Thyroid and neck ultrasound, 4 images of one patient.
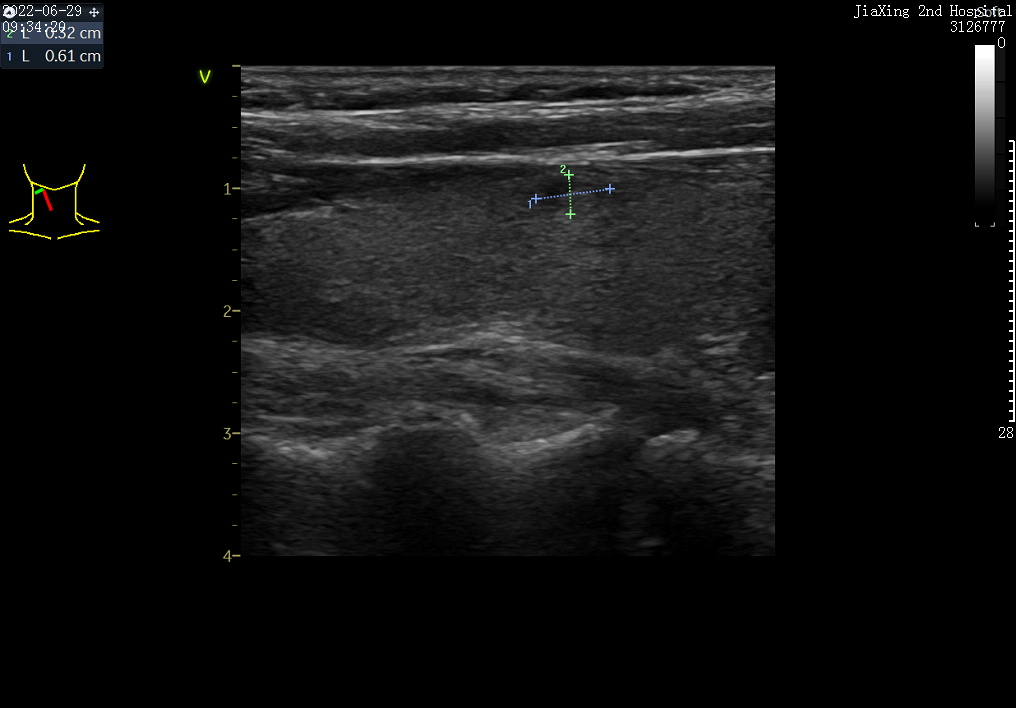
Image 1: B-mode, longitudinal, calipers placed.
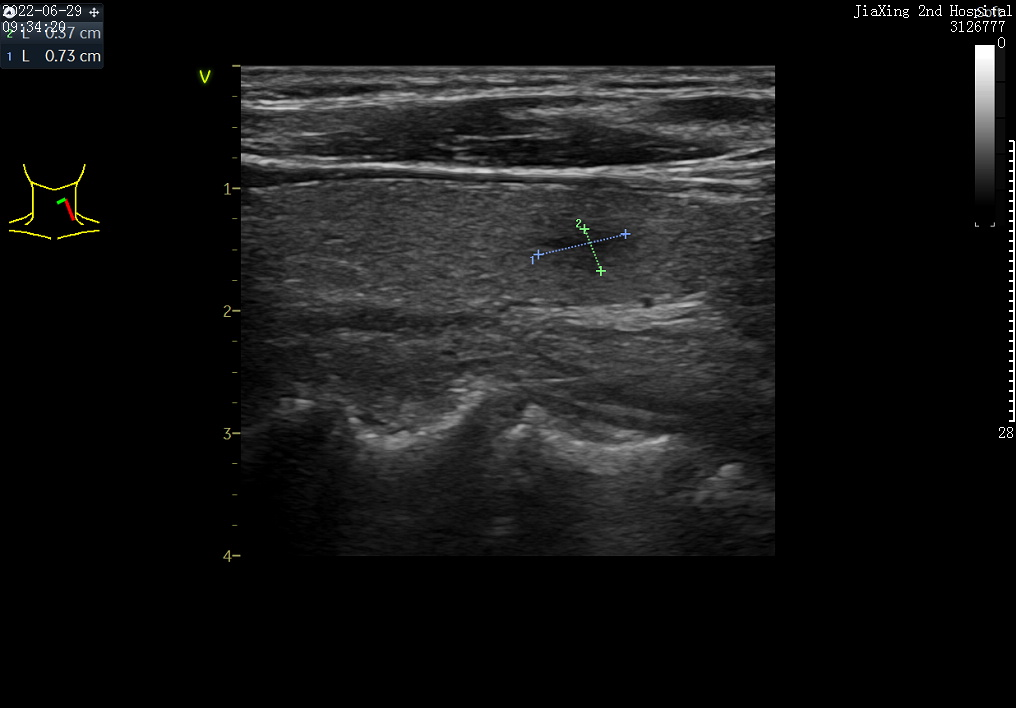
Image 2: B-mode, longitudinal, calipers placed.
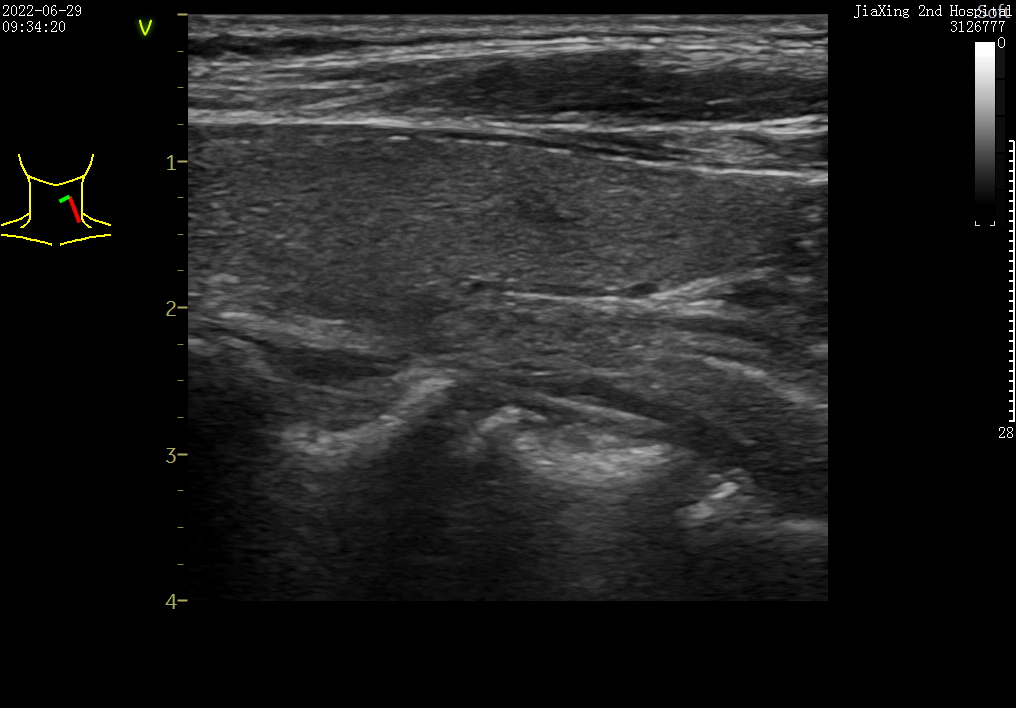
Image 3: B-mode, longitudinal.
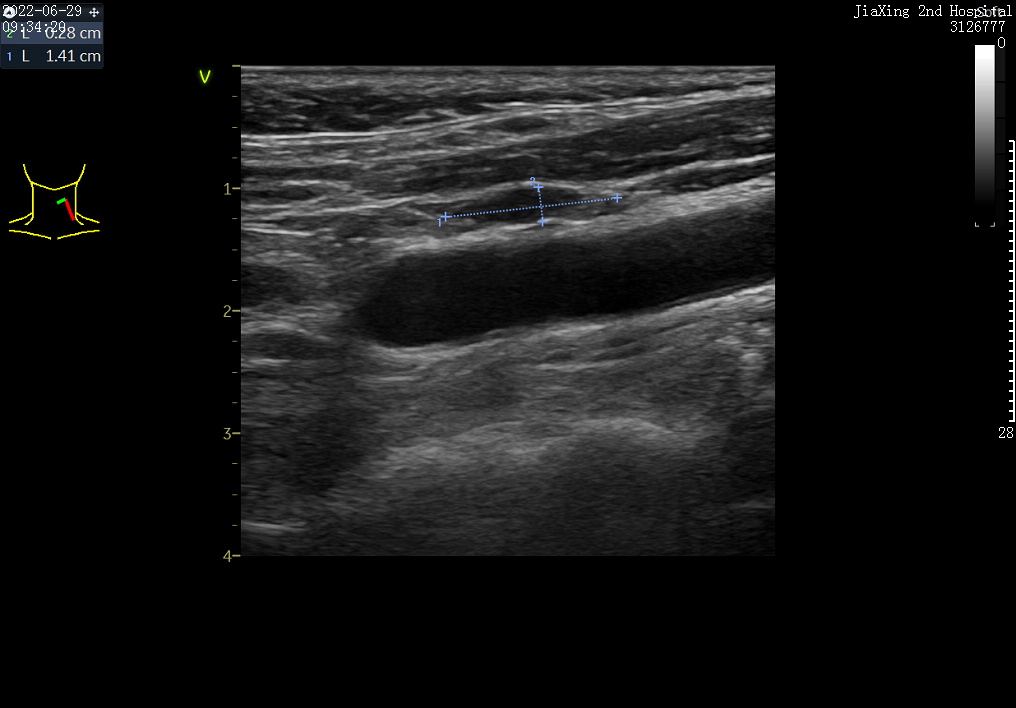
Image 4: B-mode, calipers placed.
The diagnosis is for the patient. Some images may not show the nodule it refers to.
Pathology outcome: benign.